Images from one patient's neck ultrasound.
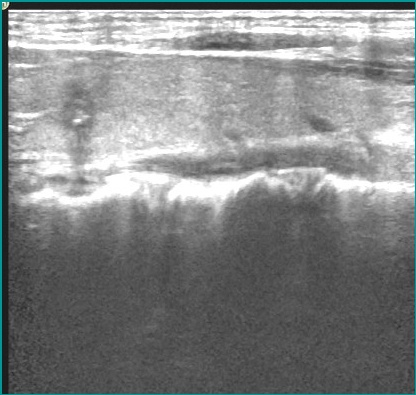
Image 1: B-mode, longitudinal.
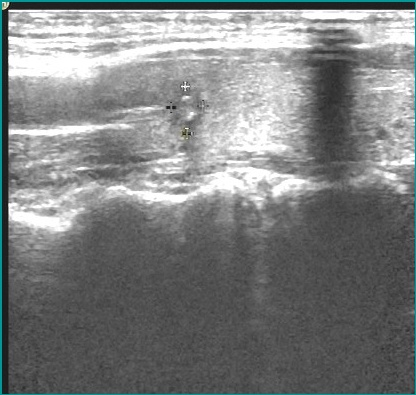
Image 2: B-mode, calipers placed.
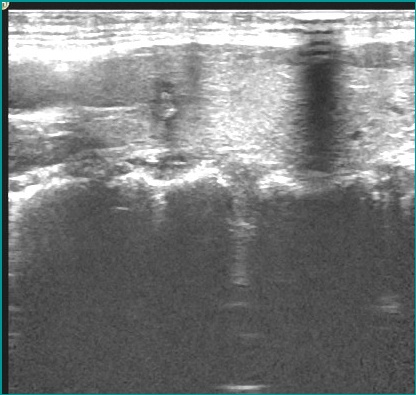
Image 3: B-mode.
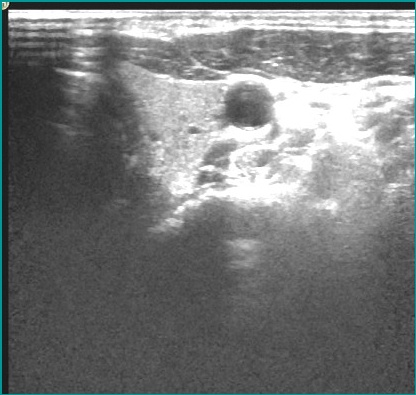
Image 4: B-mode, transverse.
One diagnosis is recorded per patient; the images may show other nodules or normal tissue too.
The thyroid tissue removed at surgery was malignant on histology.